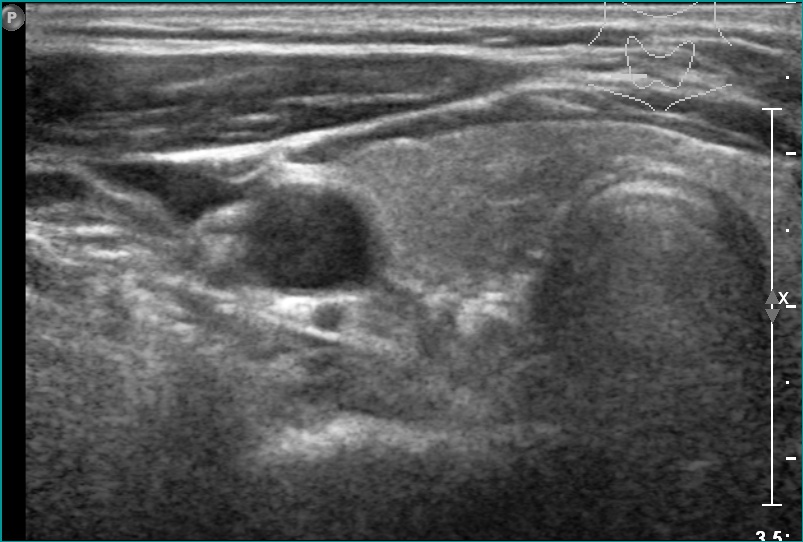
Thyroid ultrasound examination, with neck views.
Image 1: B-mode, transverse.
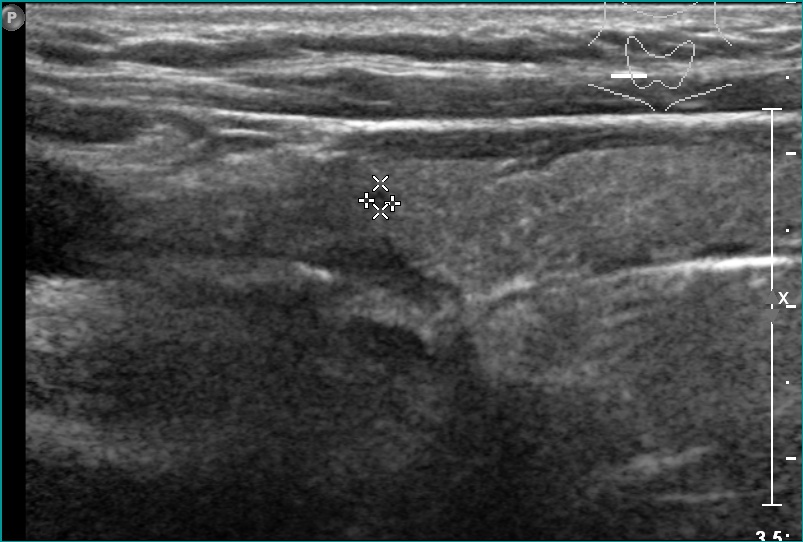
Image 2: B-mode, with calipers.
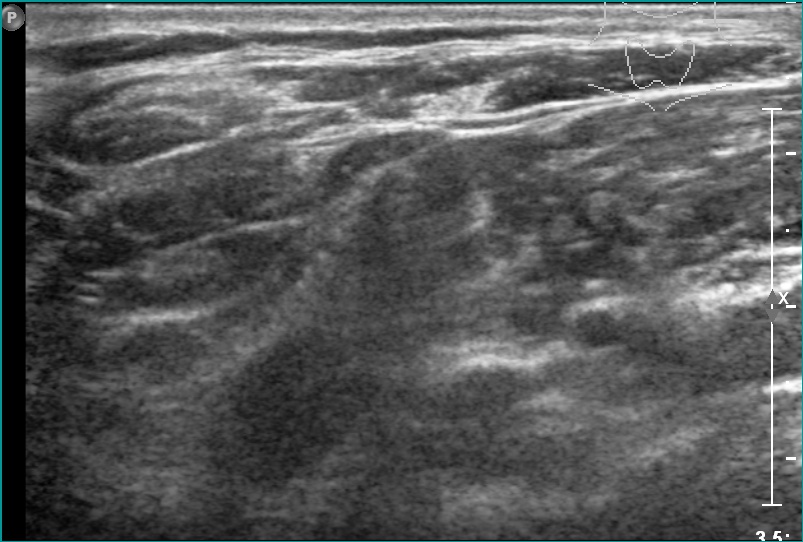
Image 3: B-mode.
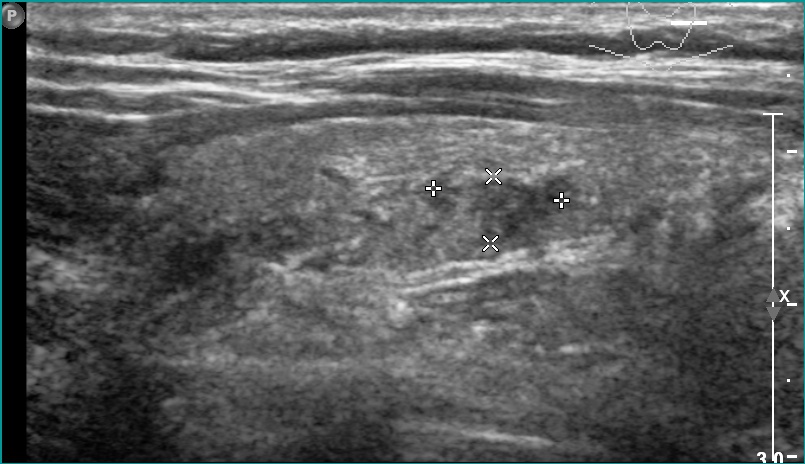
Image 4: B-mode, with calipers.
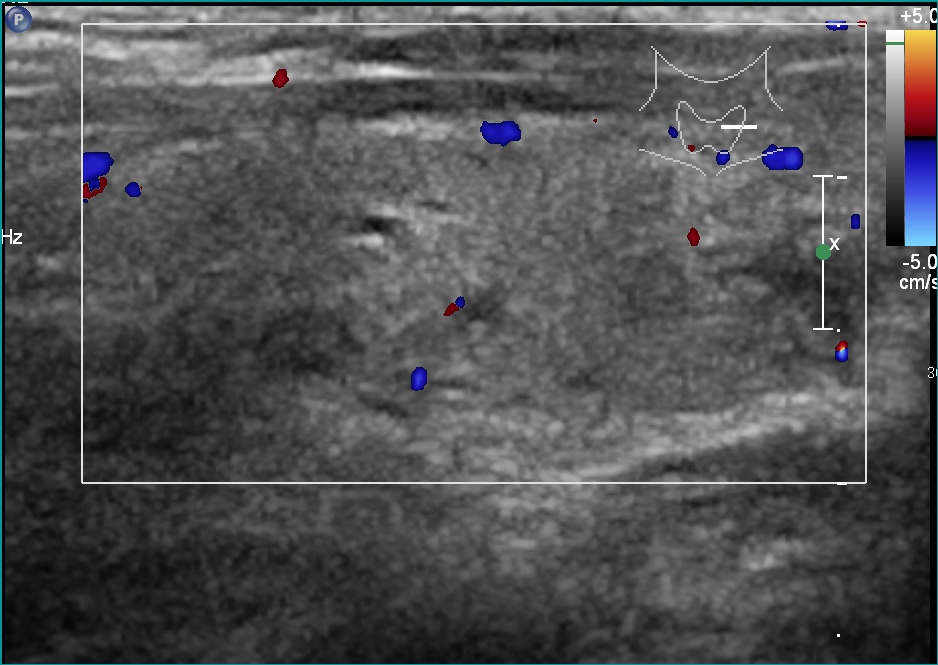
Image 5: Colour Doppler, transverse.
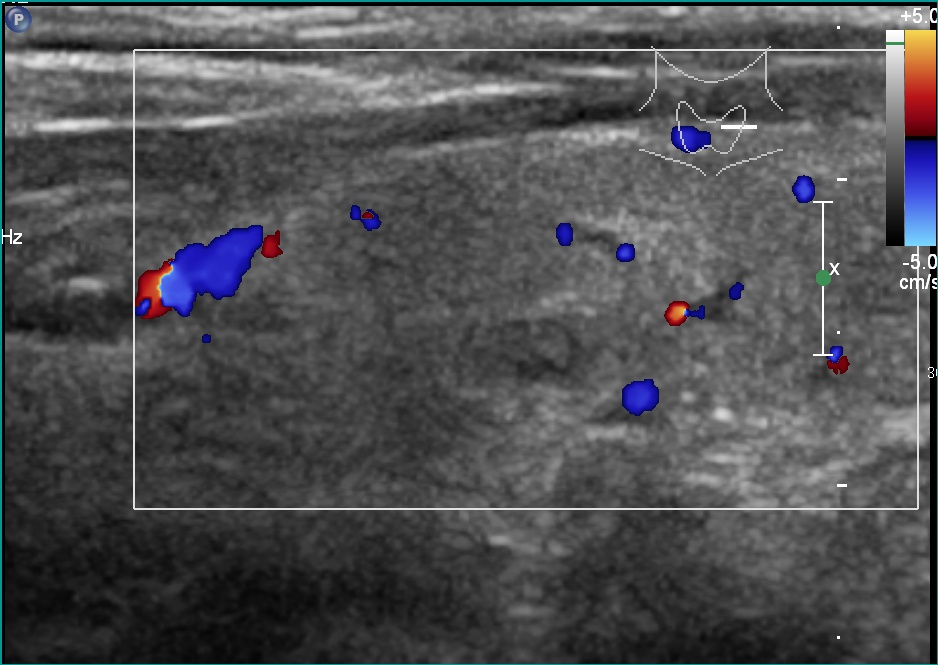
Image 6: Colour Doppler, transverse.
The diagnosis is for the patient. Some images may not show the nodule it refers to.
Pathology outcome: benign.